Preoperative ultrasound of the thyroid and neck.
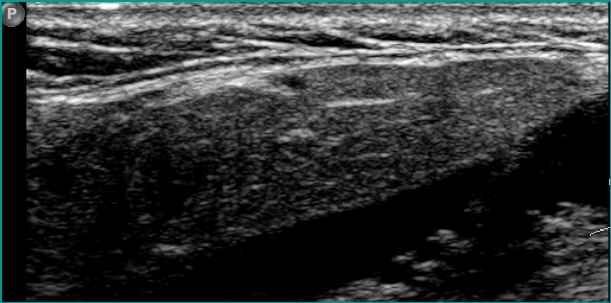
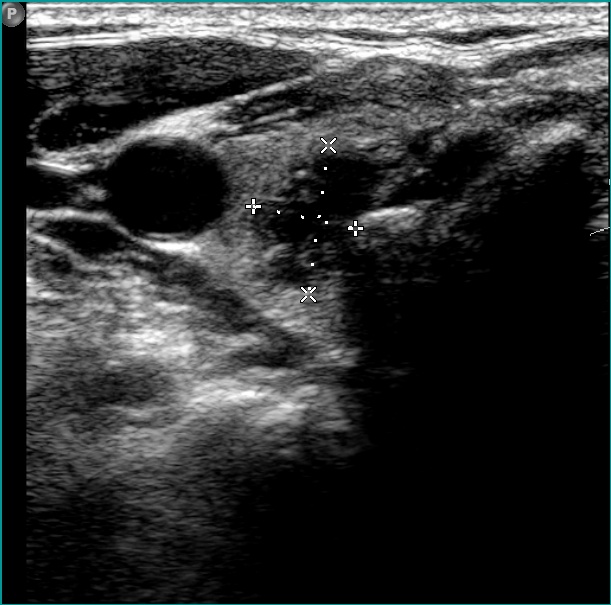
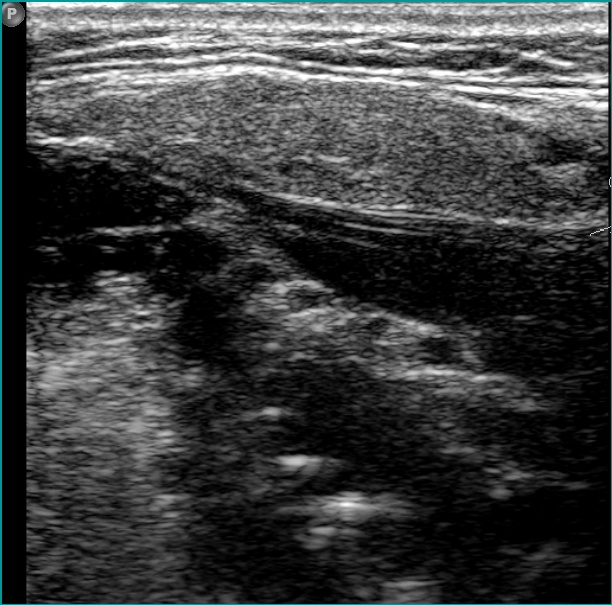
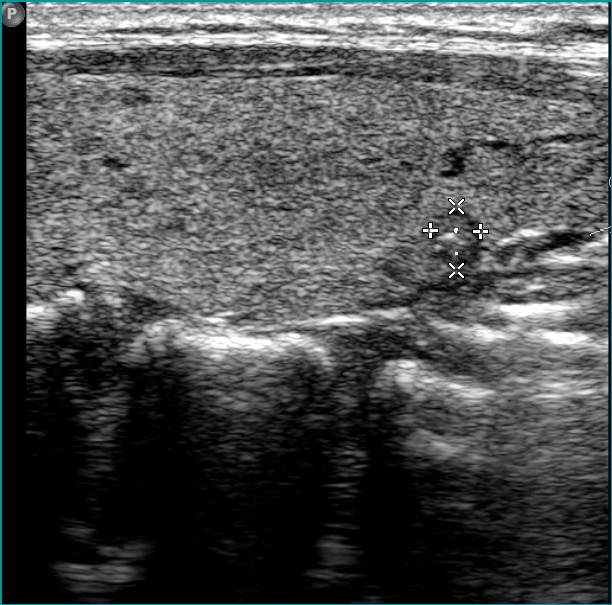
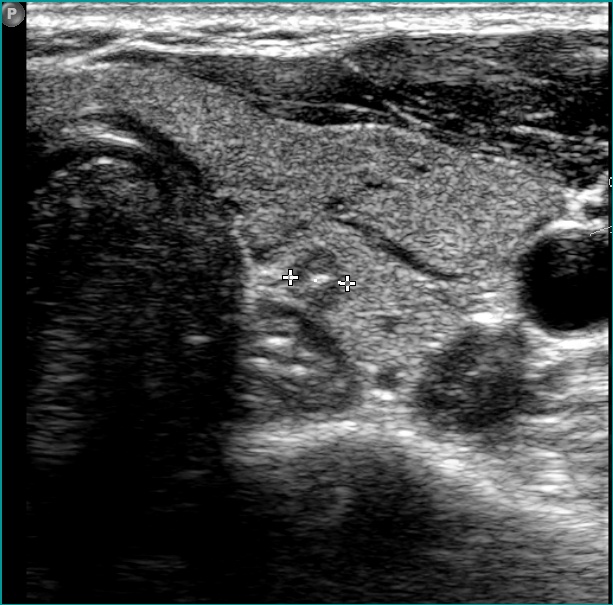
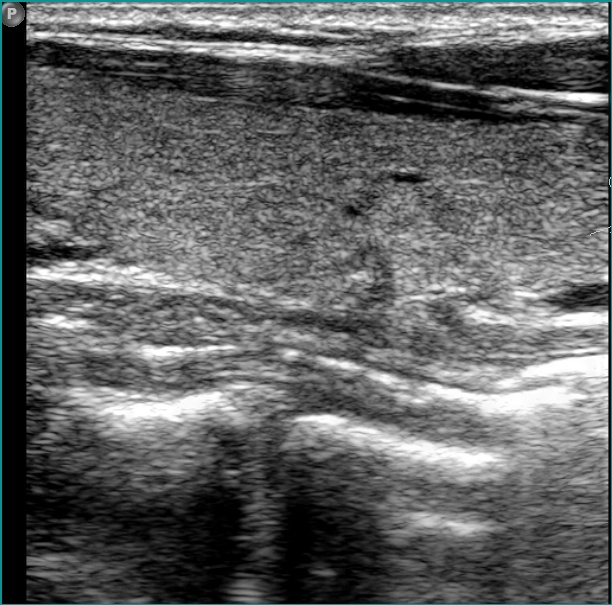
Grey-scale: all images. Transverse: images 2 and 5. Longitudinal: images 1, 3 and 6. Calipers are placed on images 2, 4 and 5.
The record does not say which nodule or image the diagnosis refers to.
The thyroid tissue removed at surgery was malignant on histology.